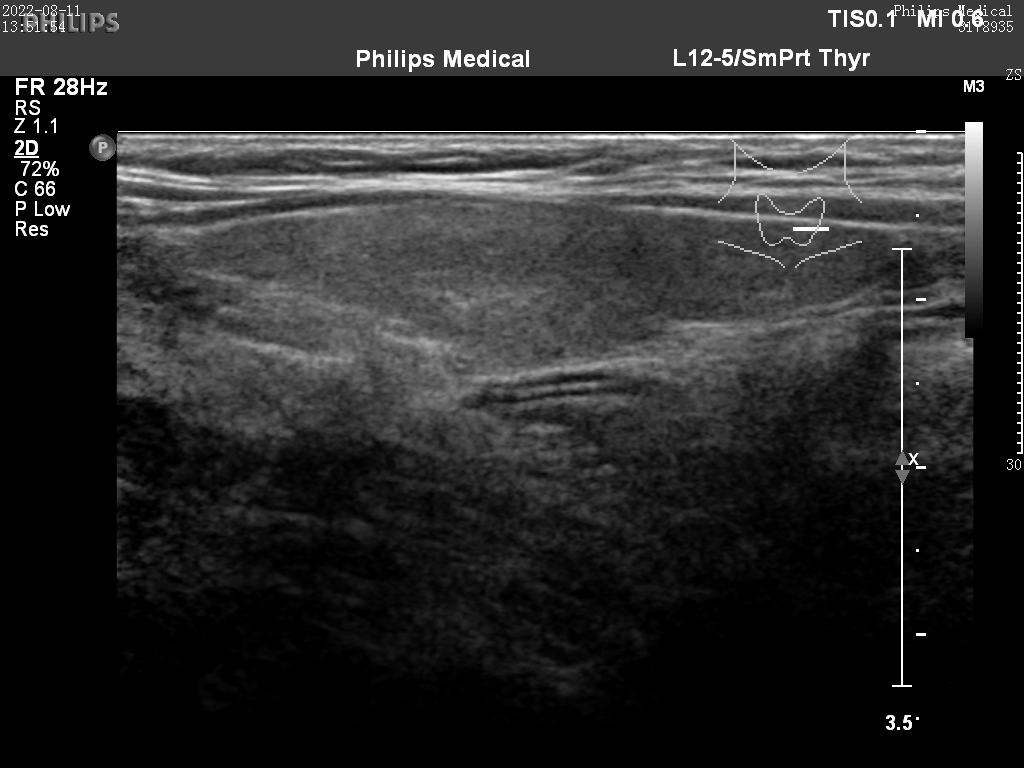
Neck ultrasound for thyroid disease.
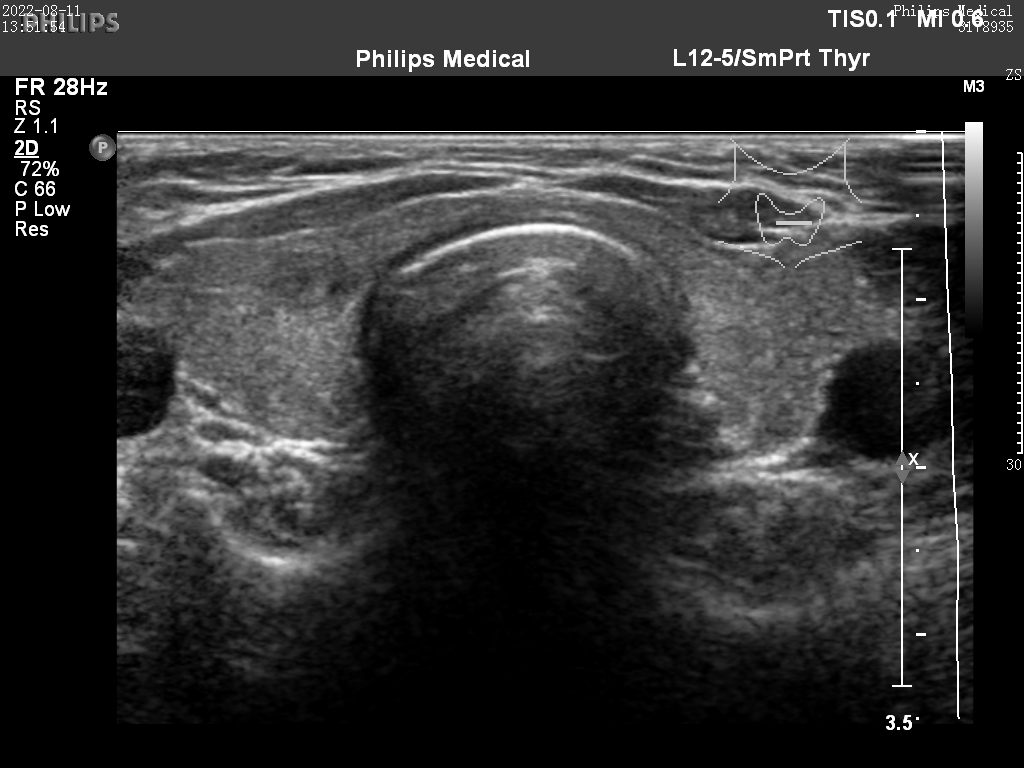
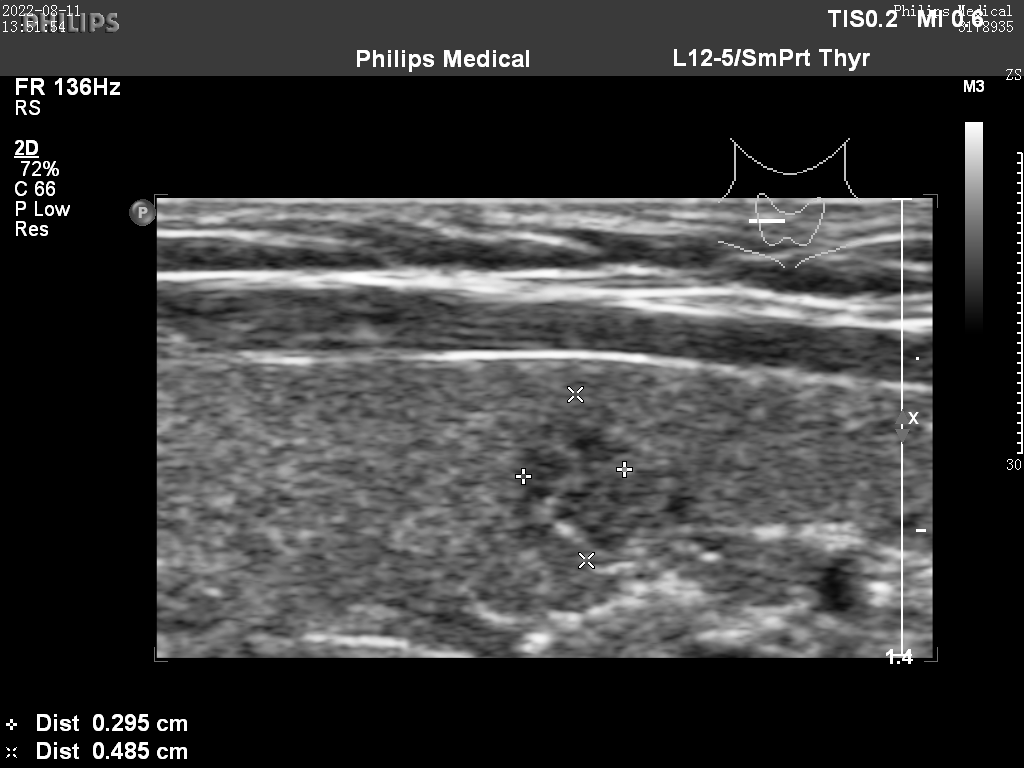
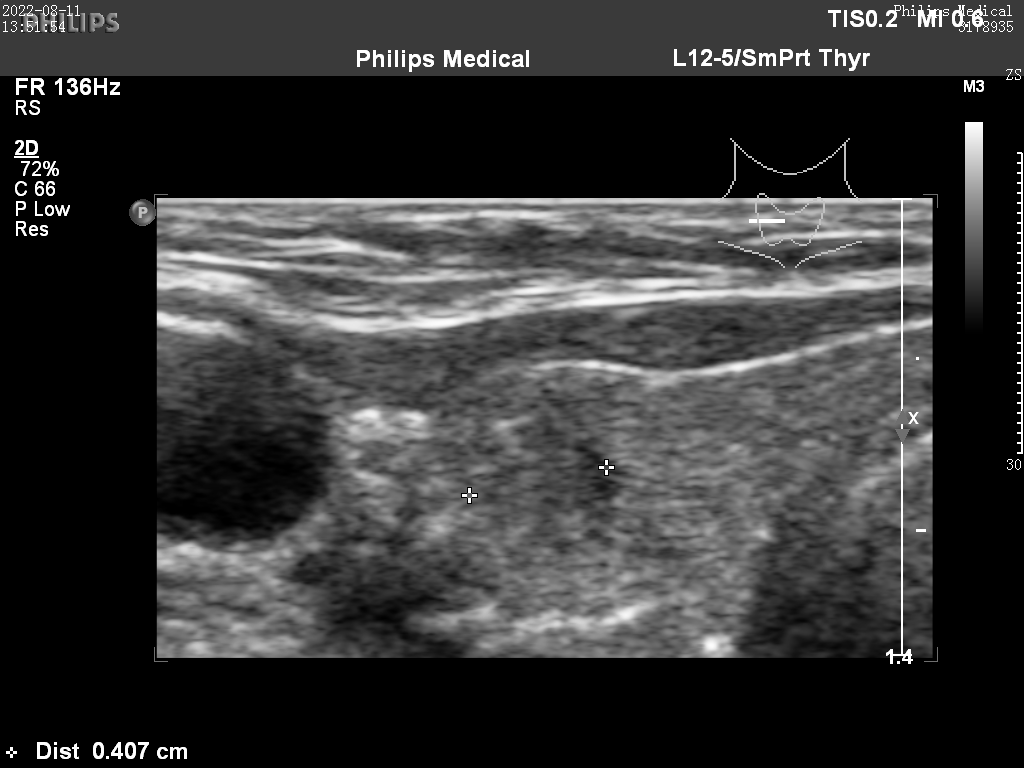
B-mode: all images. Transverse: images 2 and 4. Calipers on images 3 and 4.
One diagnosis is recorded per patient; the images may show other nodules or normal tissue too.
Pathology outcome: malignant.